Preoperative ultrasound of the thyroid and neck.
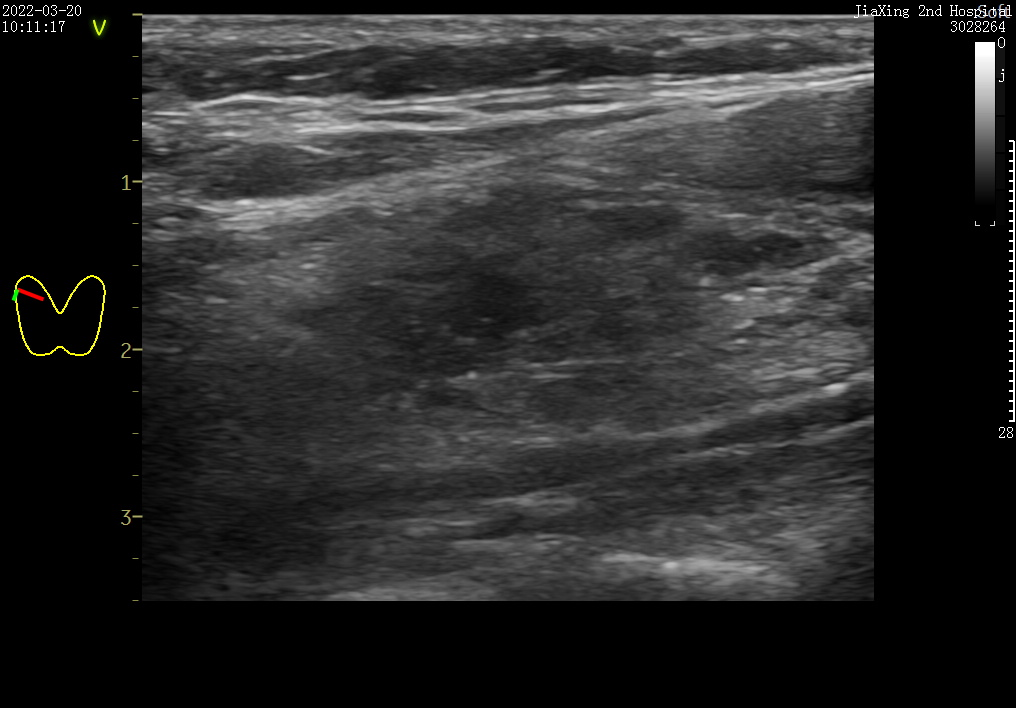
Image 1: B-mode.
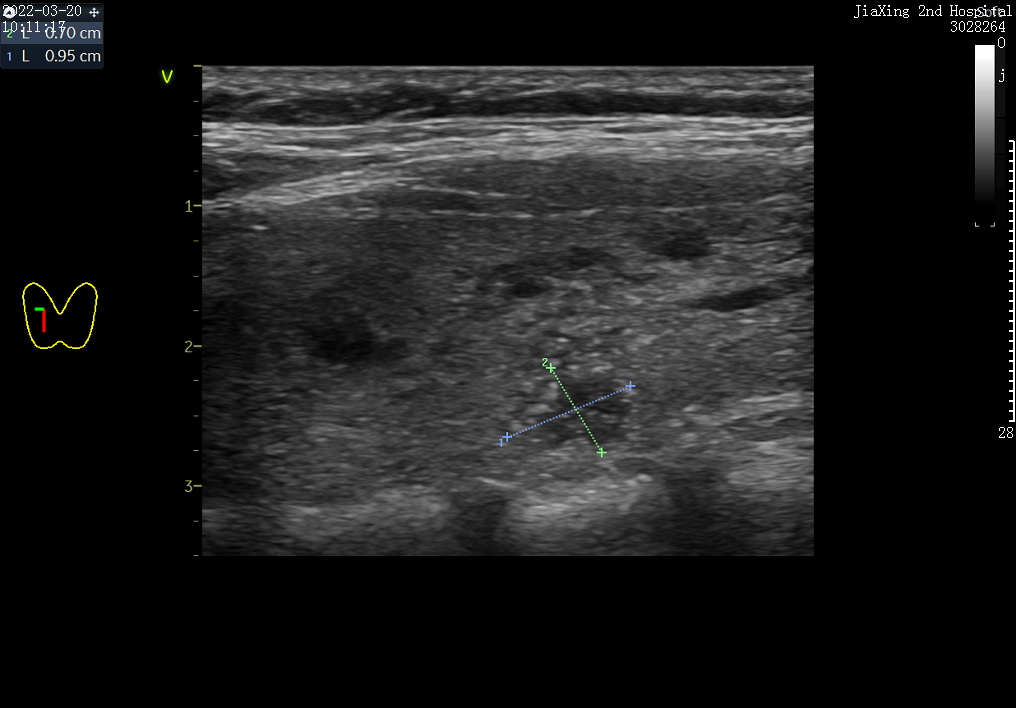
Image 2: B-mode, longitudinal, with calipers.
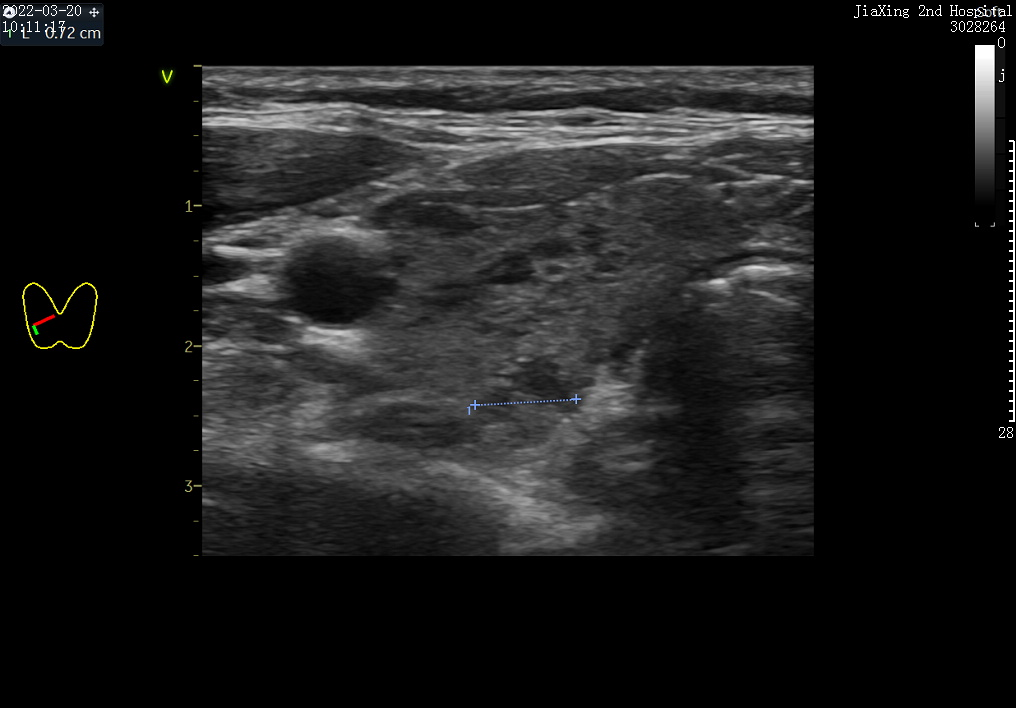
Image 3: B-mode, with calipers.
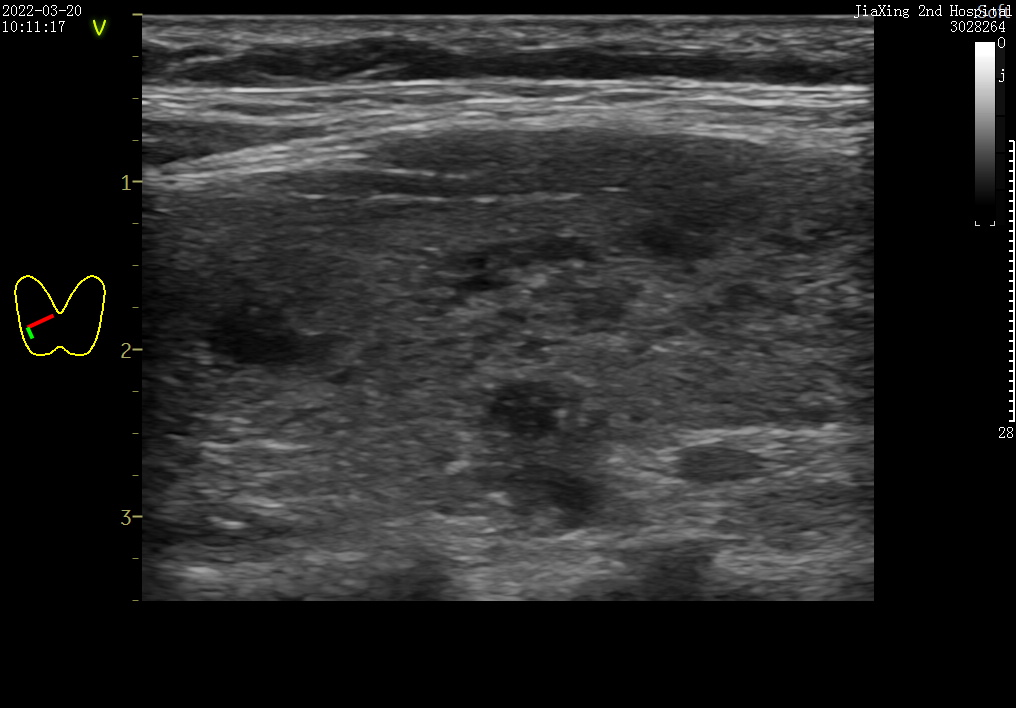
Image 4: B-mode.
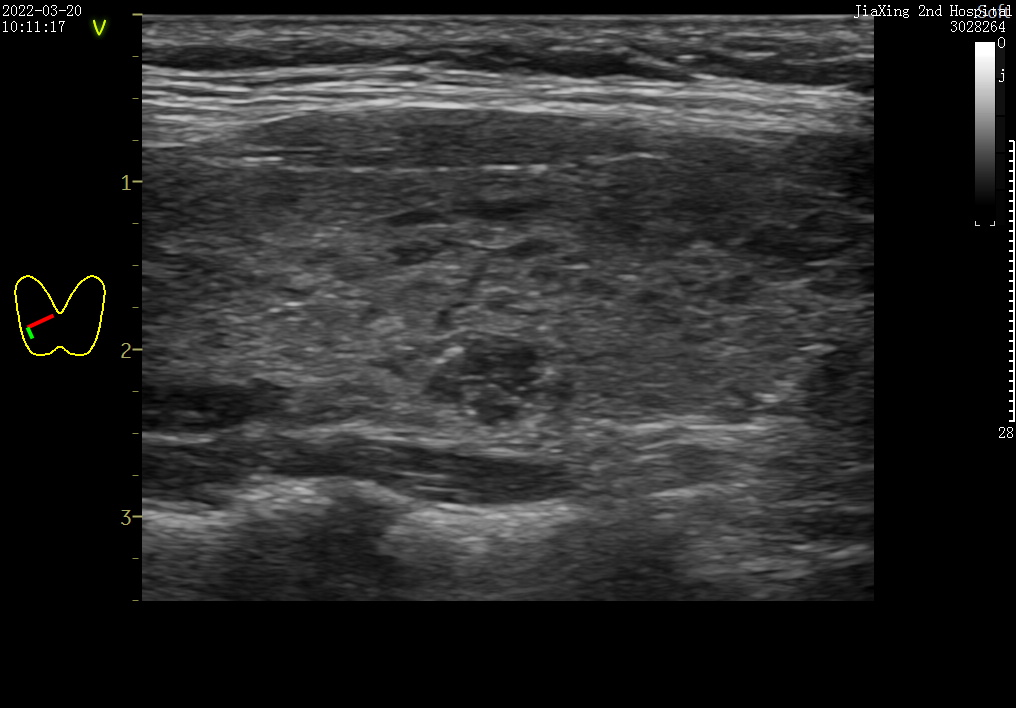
Image 5: B-mode.
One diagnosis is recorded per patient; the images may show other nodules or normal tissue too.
Pathology outcome: malignant.